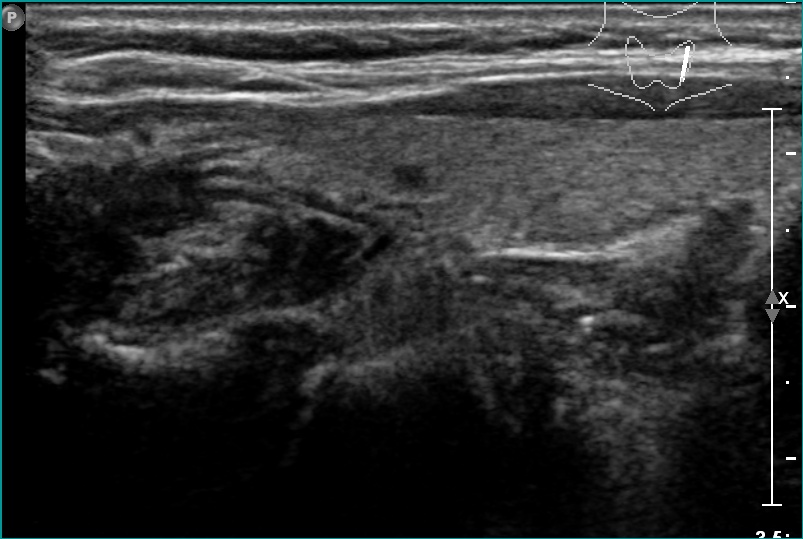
Thyroid and neck sonography.
Image 1: Grey-scale, longitudinal.
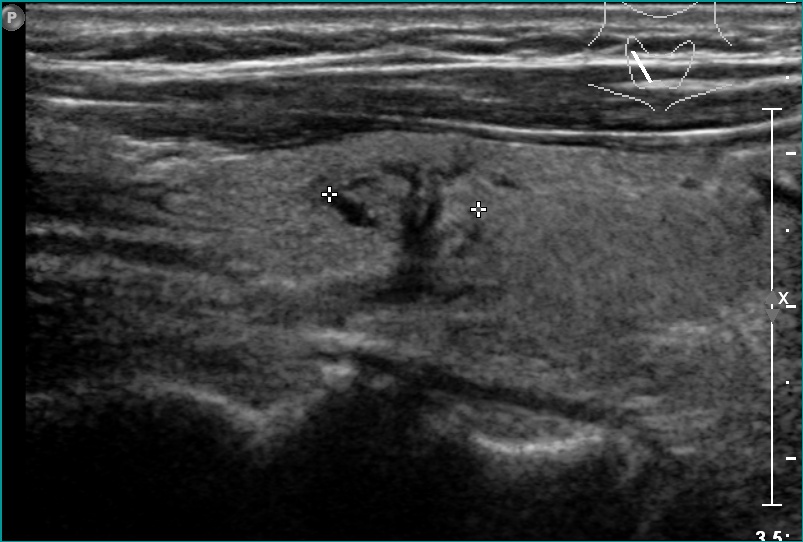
Image 2: Grey-scale, longitudinal, calipers placed.
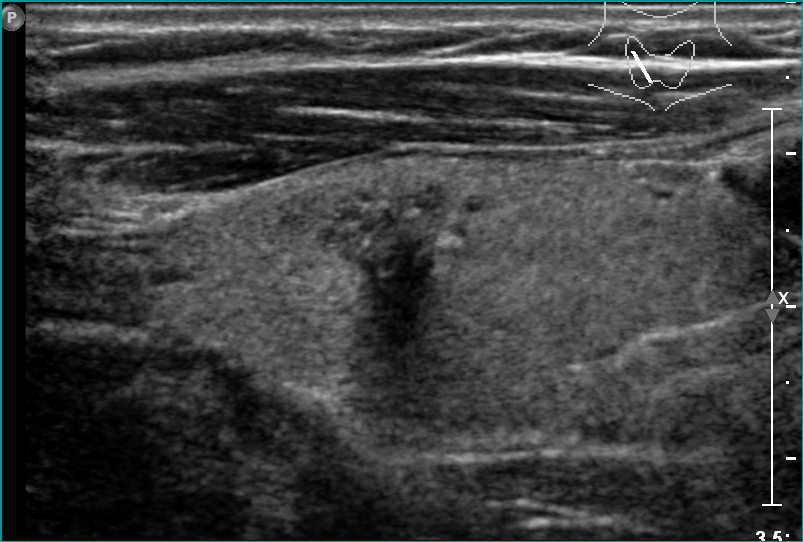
Image 3: Grey-scale.
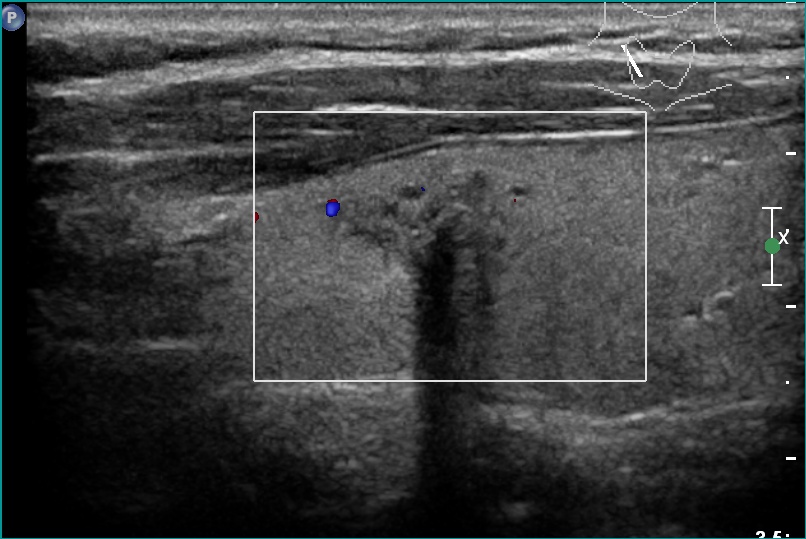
Image 4: Doppler.
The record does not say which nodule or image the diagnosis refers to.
Histology (surgical specimen): benign.